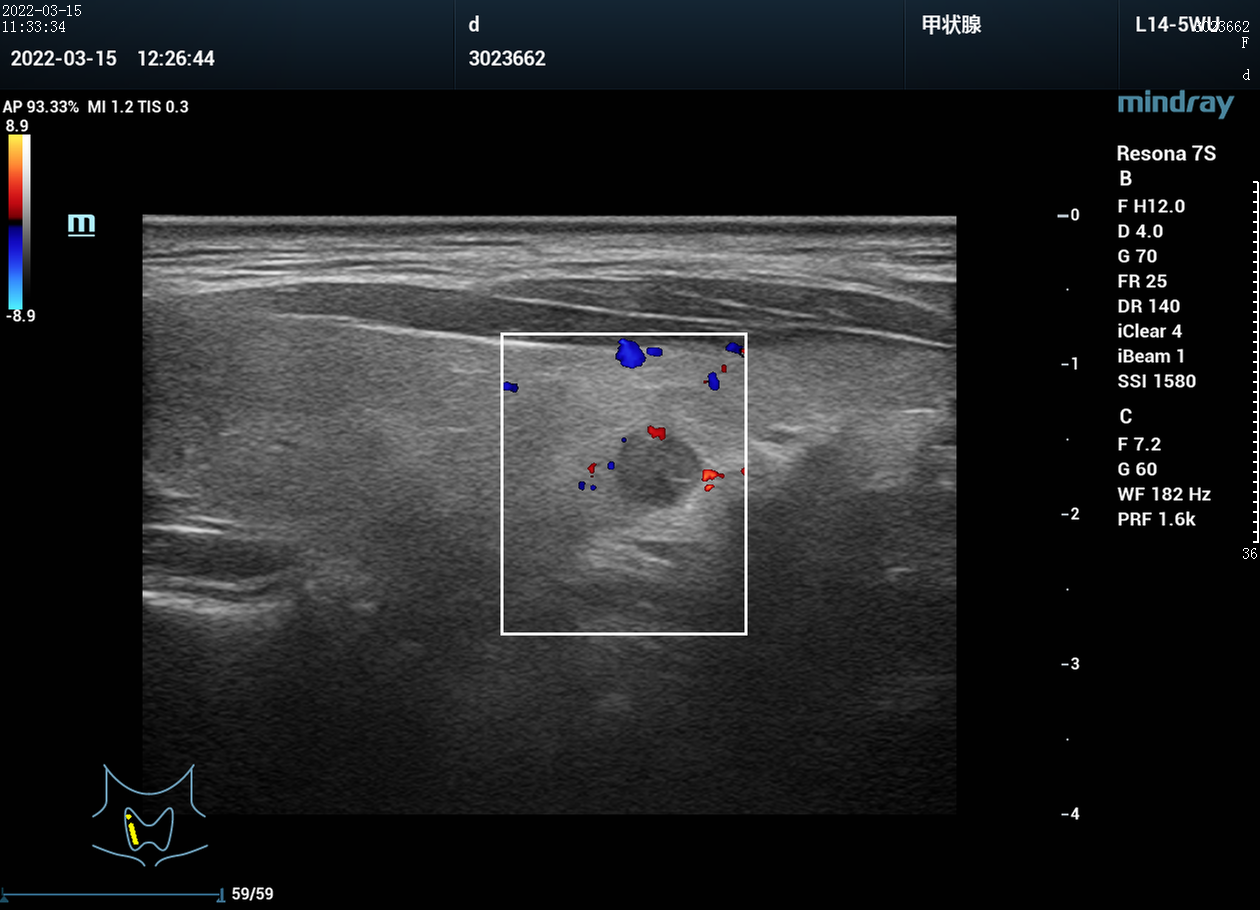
Ultrasound of the thyroid gland.
Image 1: Colour Doppler.
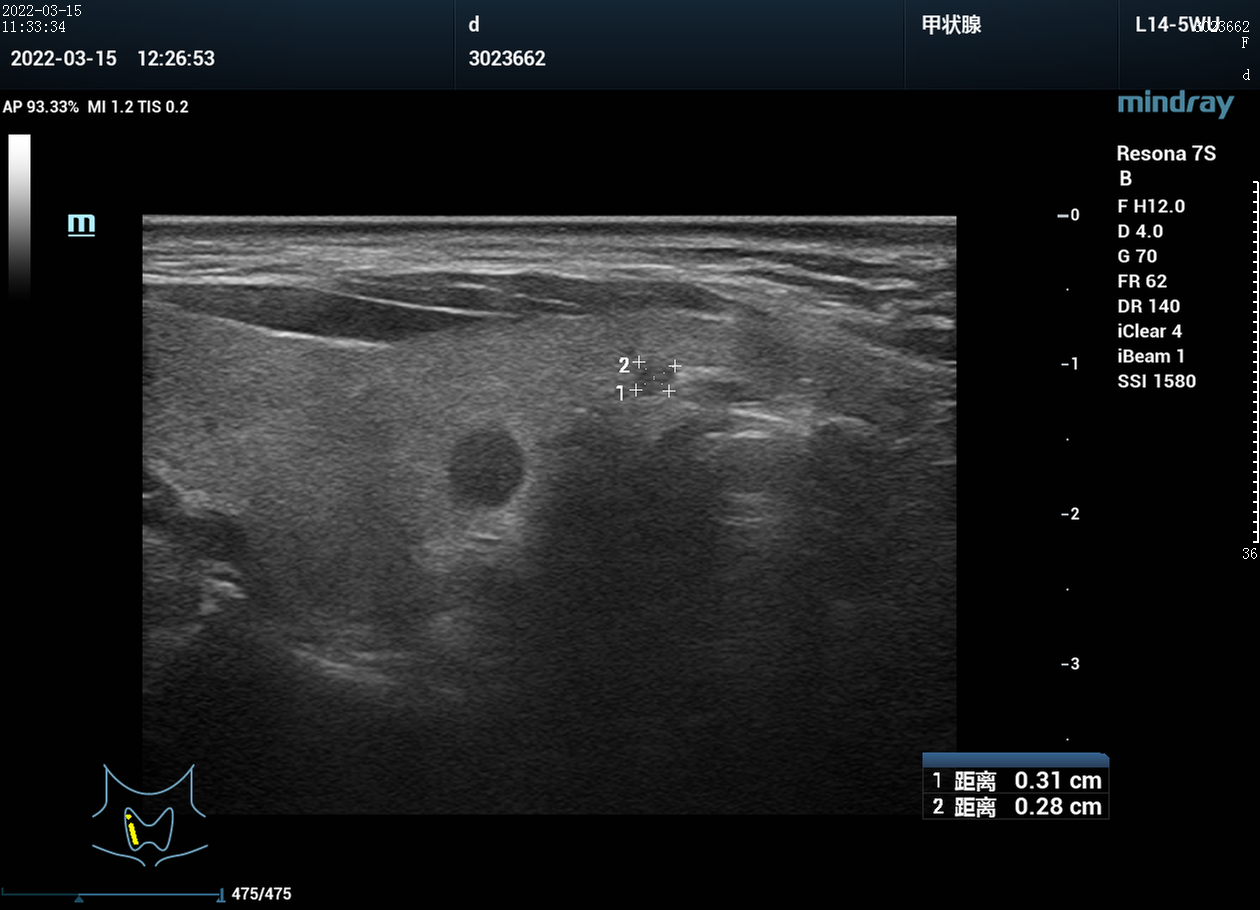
Image 2: Grey-scale, calipers placed.
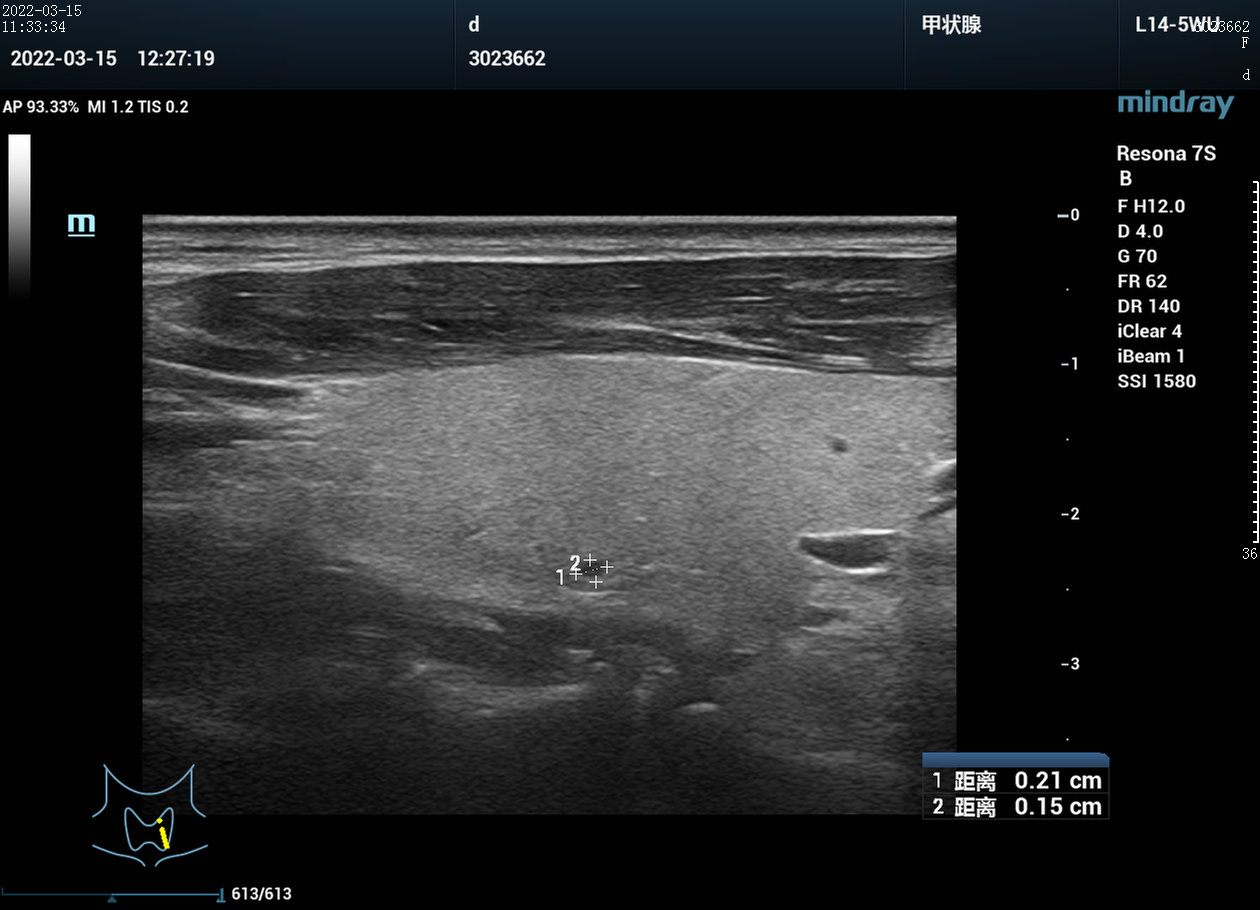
Image 3: Grey-scale, longitudinal, calipers placed.
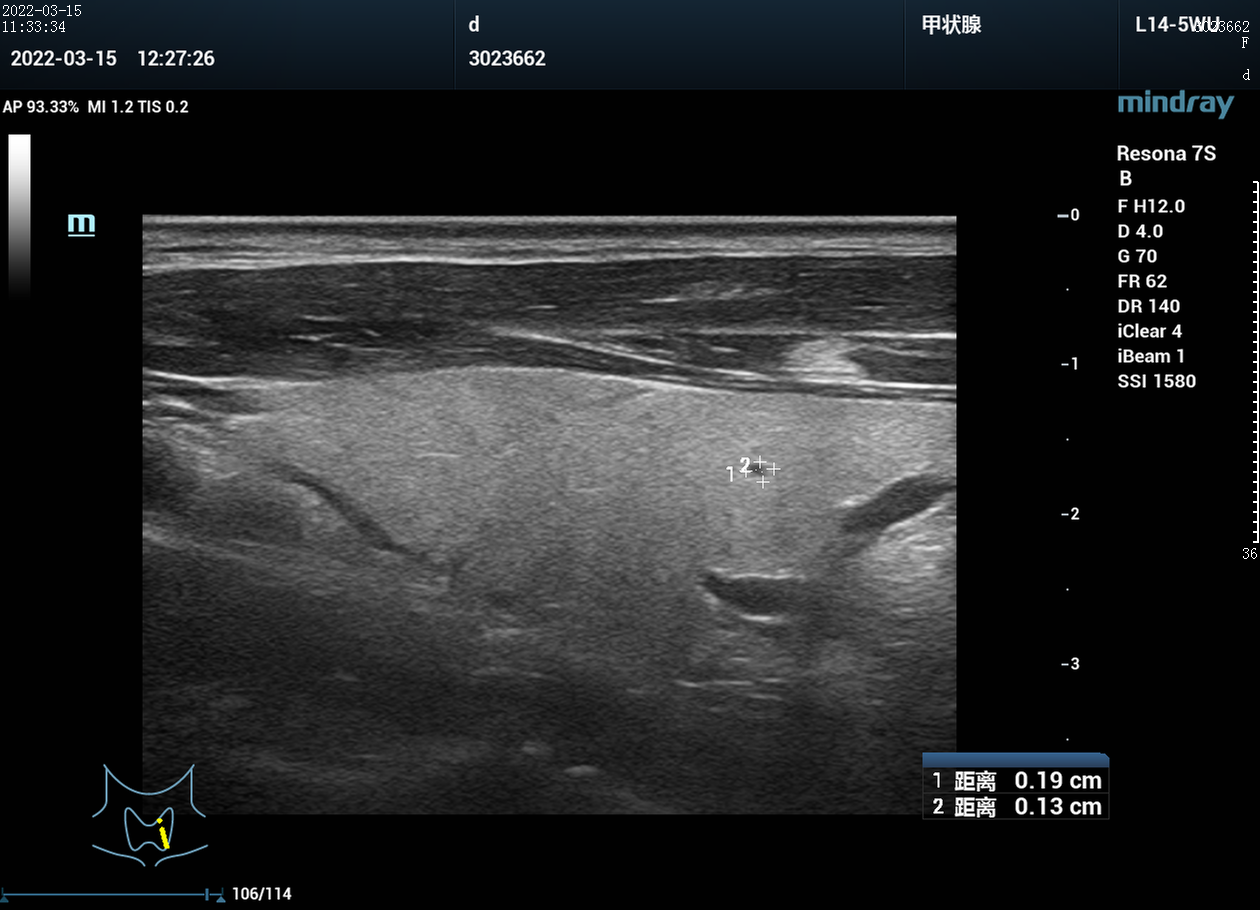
Image 4: Grey-scale, longitudinal, calipers placed.
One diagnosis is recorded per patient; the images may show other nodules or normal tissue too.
Postoperative pathology: malignant.